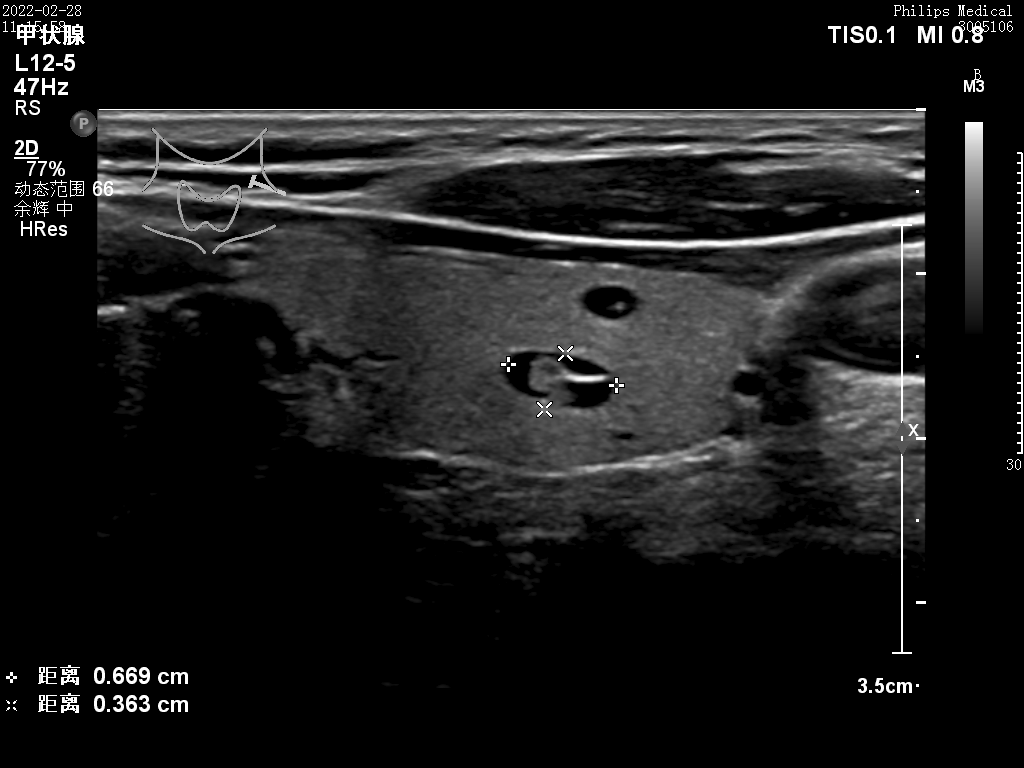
Thyroid ultrasound examination.
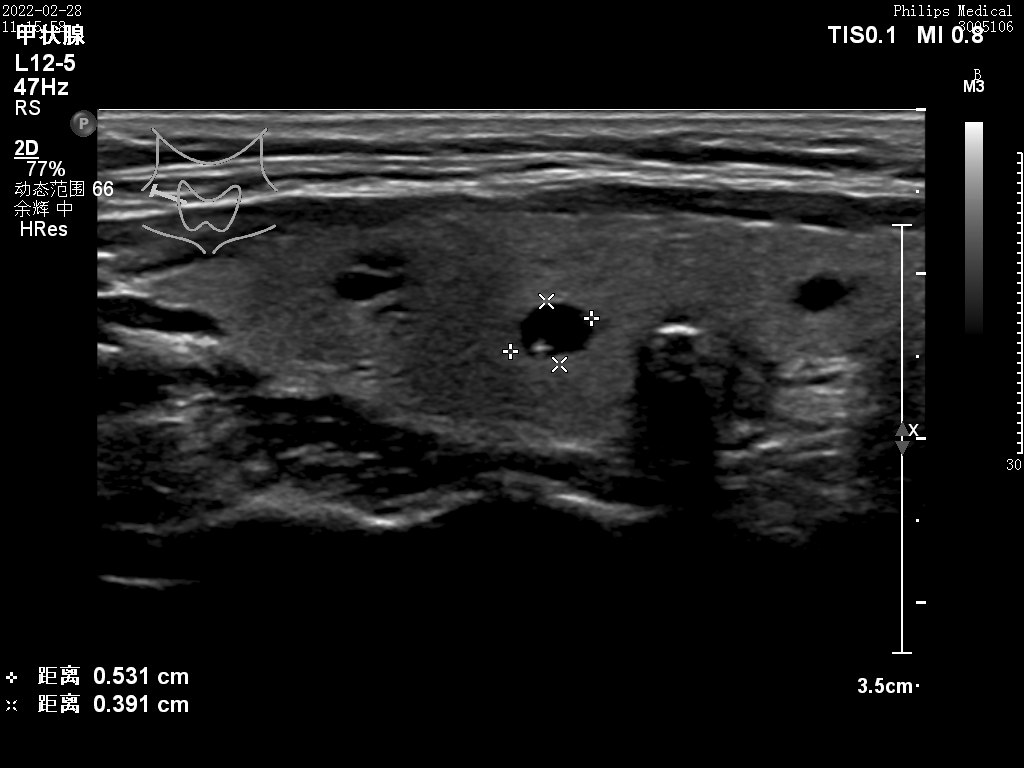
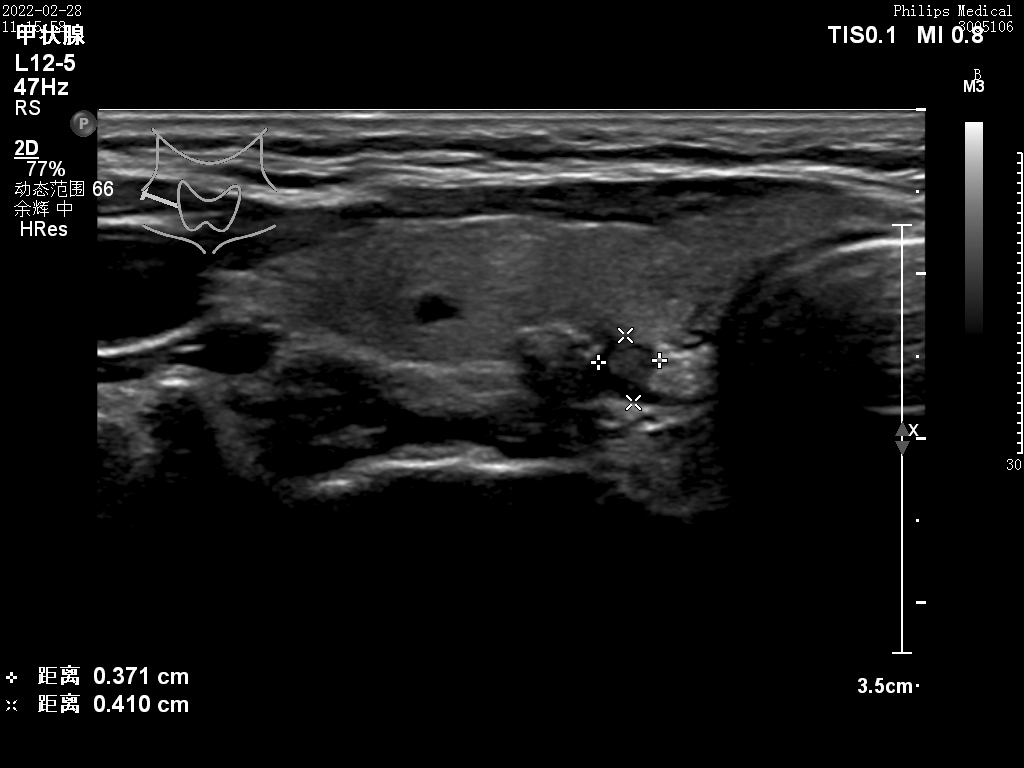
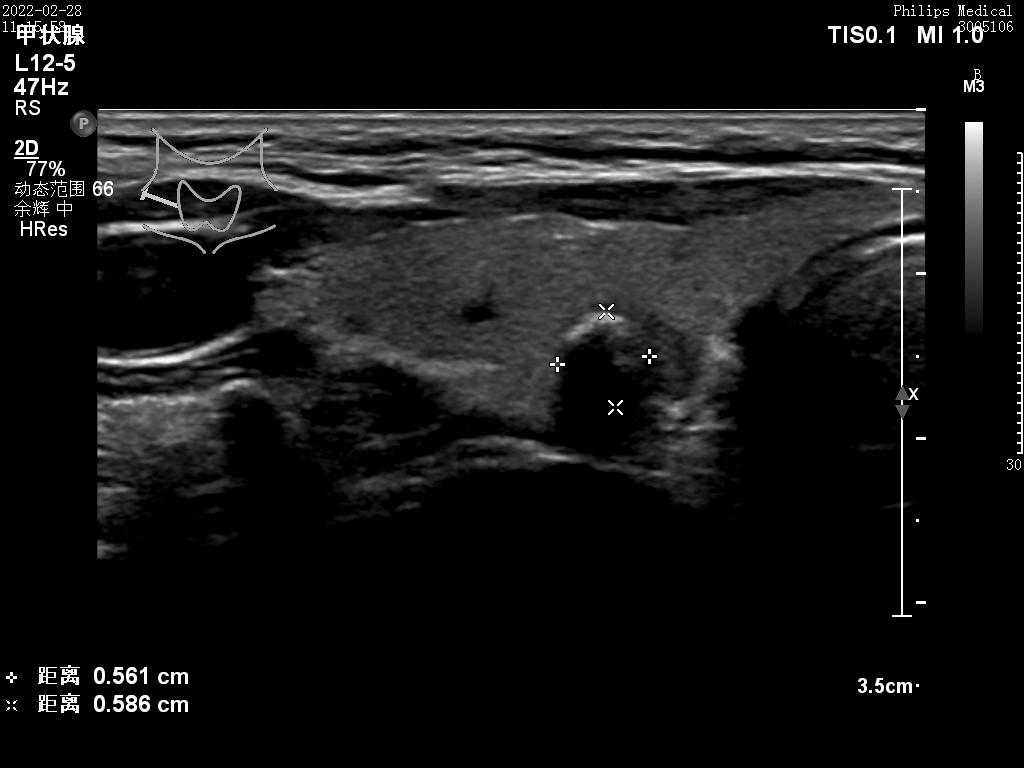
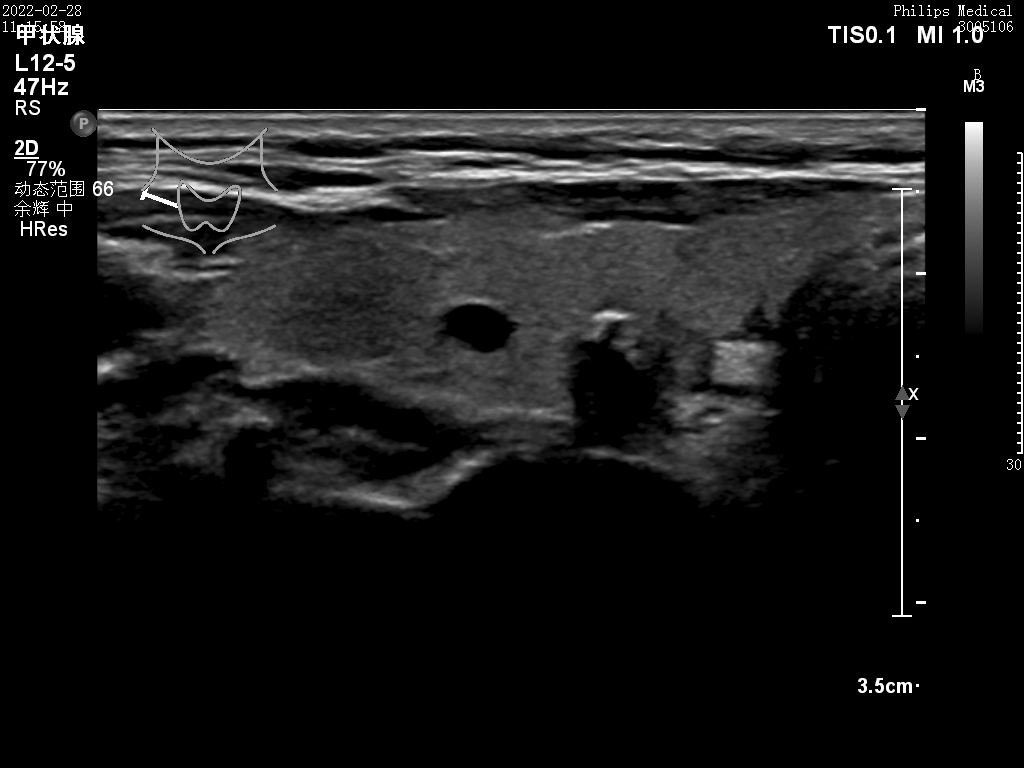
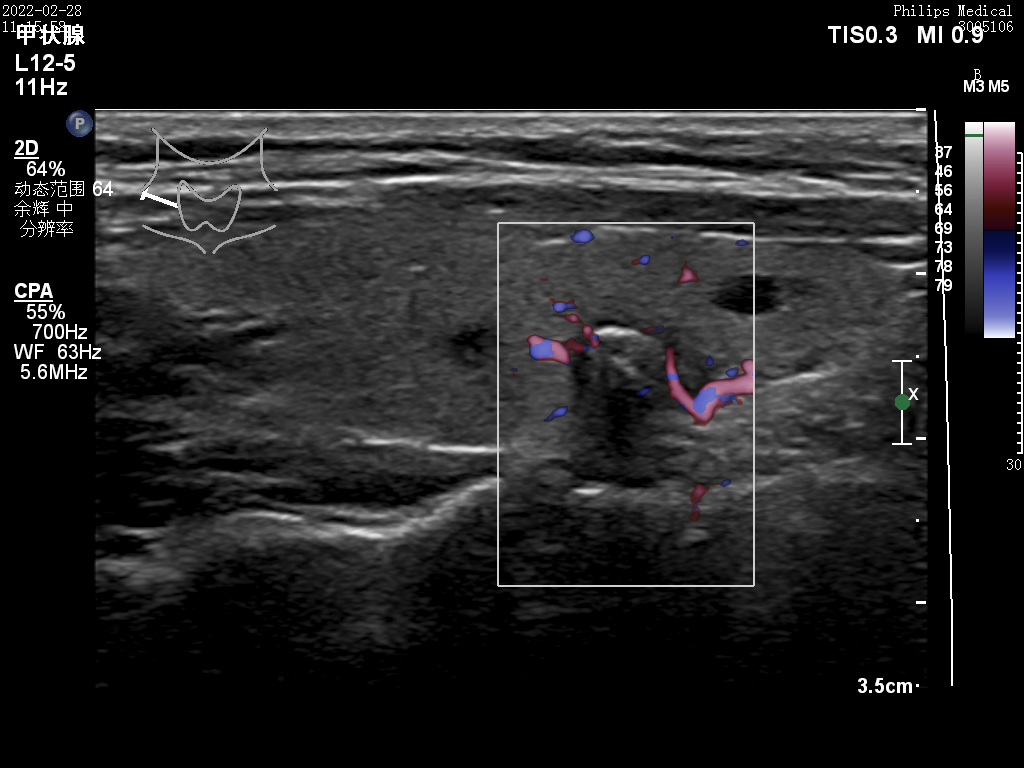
B-mode: images 1, 2, 3, 4 and 5. Doppler: image 6. Transverse: image 4. Calipers on images 1, 2, 3 and 4.
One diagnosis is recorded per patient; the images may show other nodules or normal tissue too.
Histology (surgical specimen): malignant.